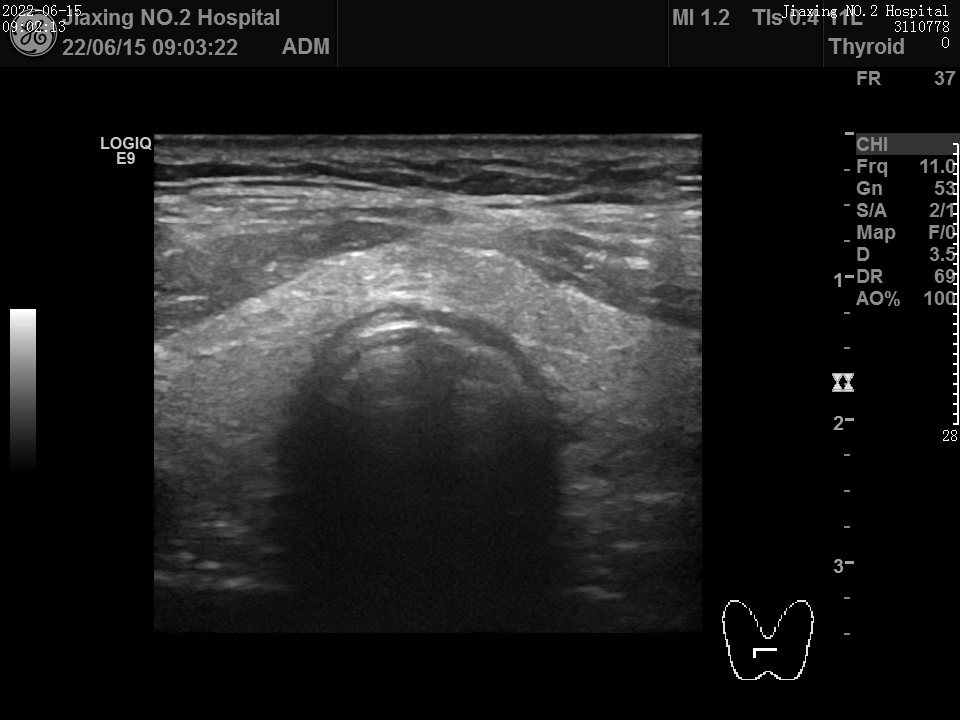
Neck ultrasound for thyroid disease.
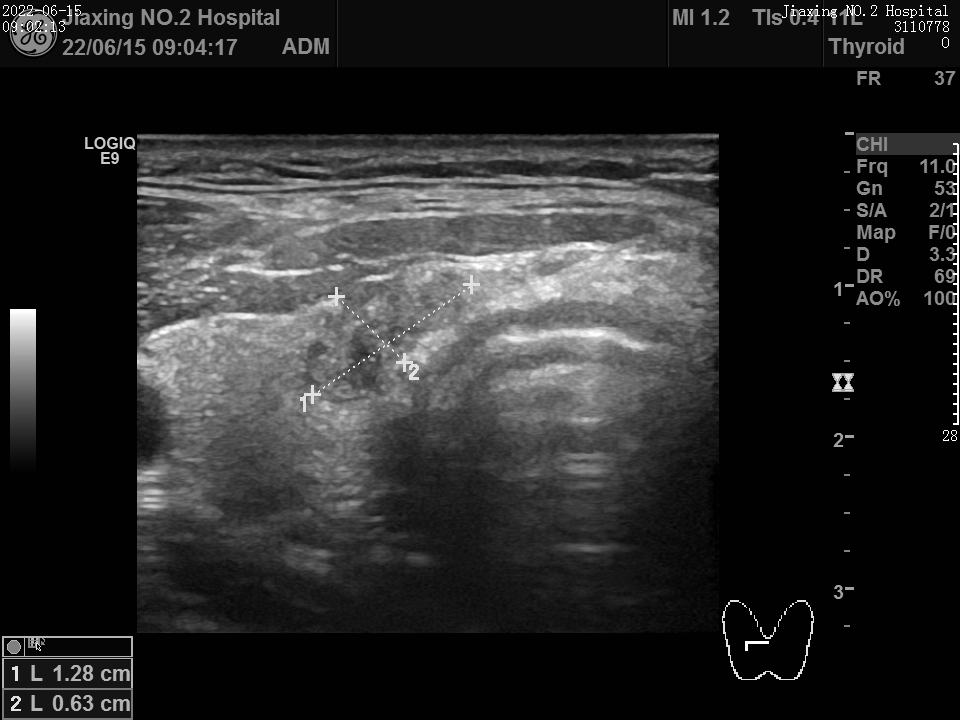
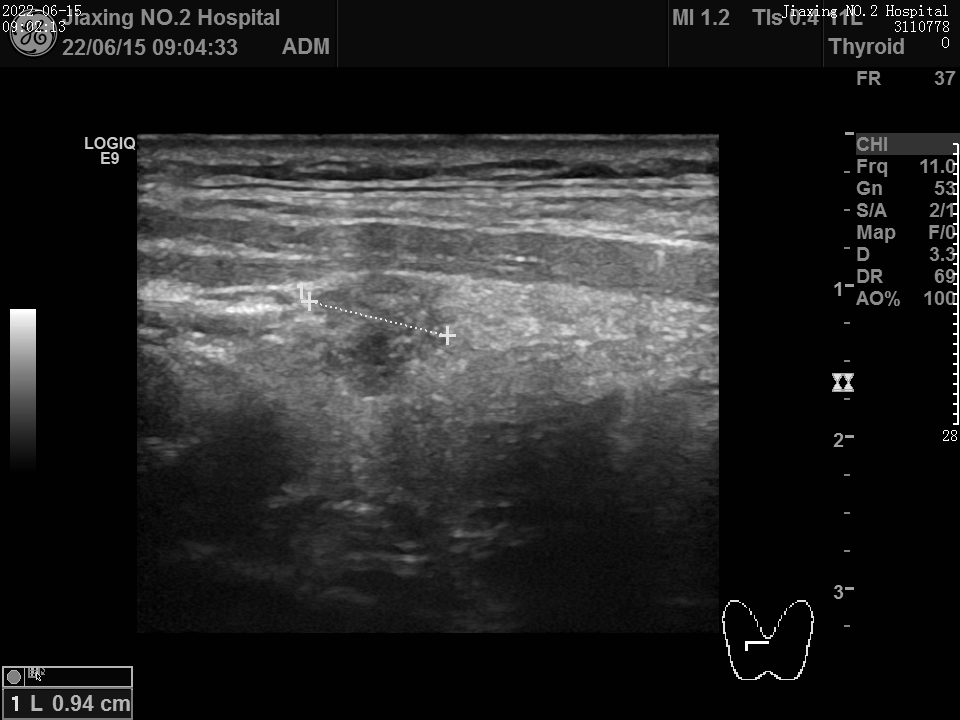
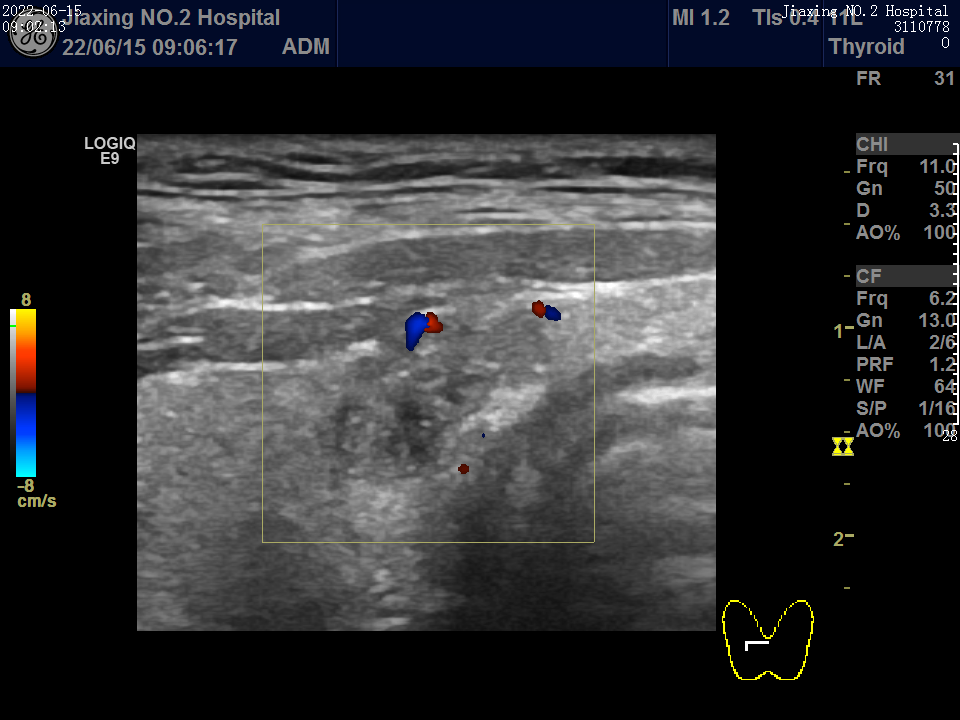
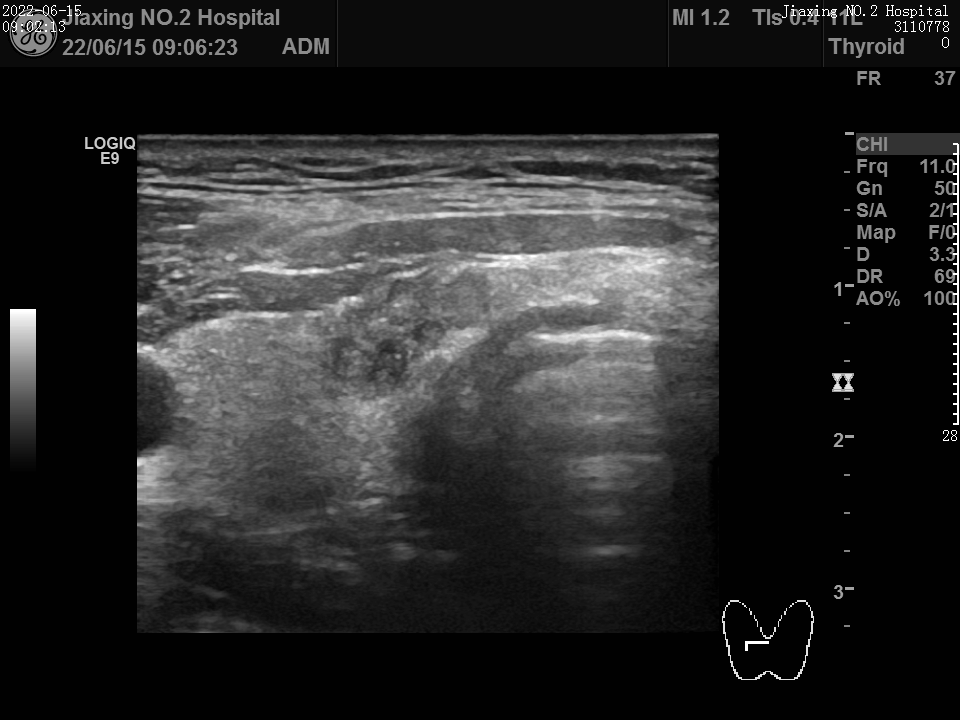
B-mode: images 1, 2, 3 and 5. Colour flow Doppler: image 4. Transverse: images 1, 2 and 5. Calipers are placed on images 2 and 3.
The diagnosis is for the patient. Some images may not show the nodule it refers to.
Final histological diagnosis after thyroidectomy: malignant.